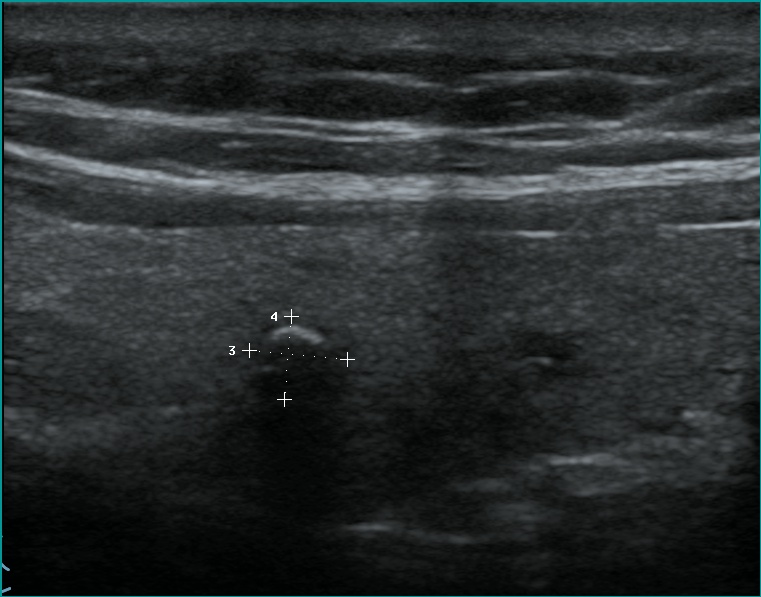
Thyroid and neck sonography.
Image 1: B-mode, longitudinal, calipers placed.
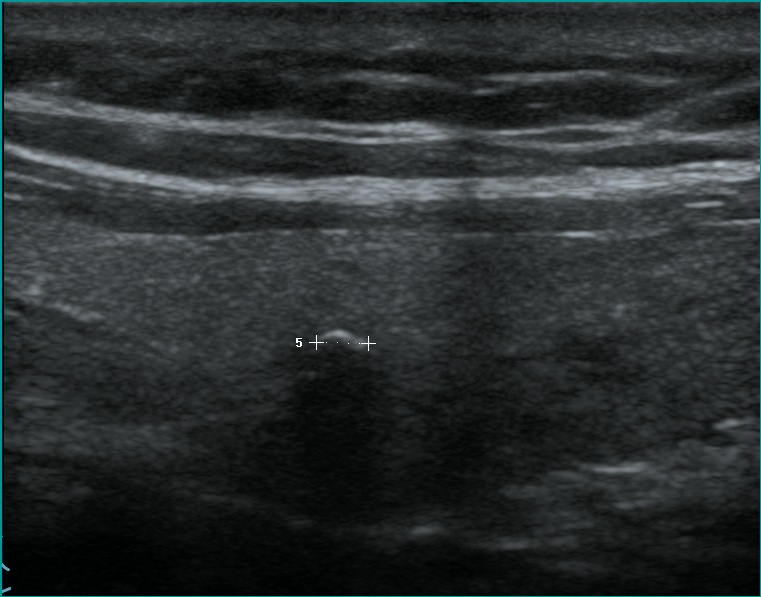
Image 2: B-mode, calipers placed.
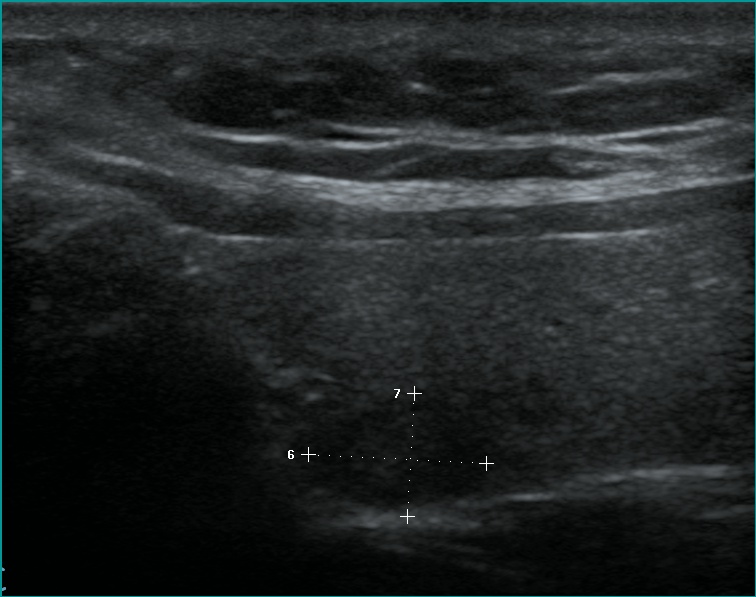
Image 3: B-mode, calipers placed.
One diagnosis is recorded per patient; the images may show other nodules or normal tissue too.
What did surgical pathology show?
Malignant.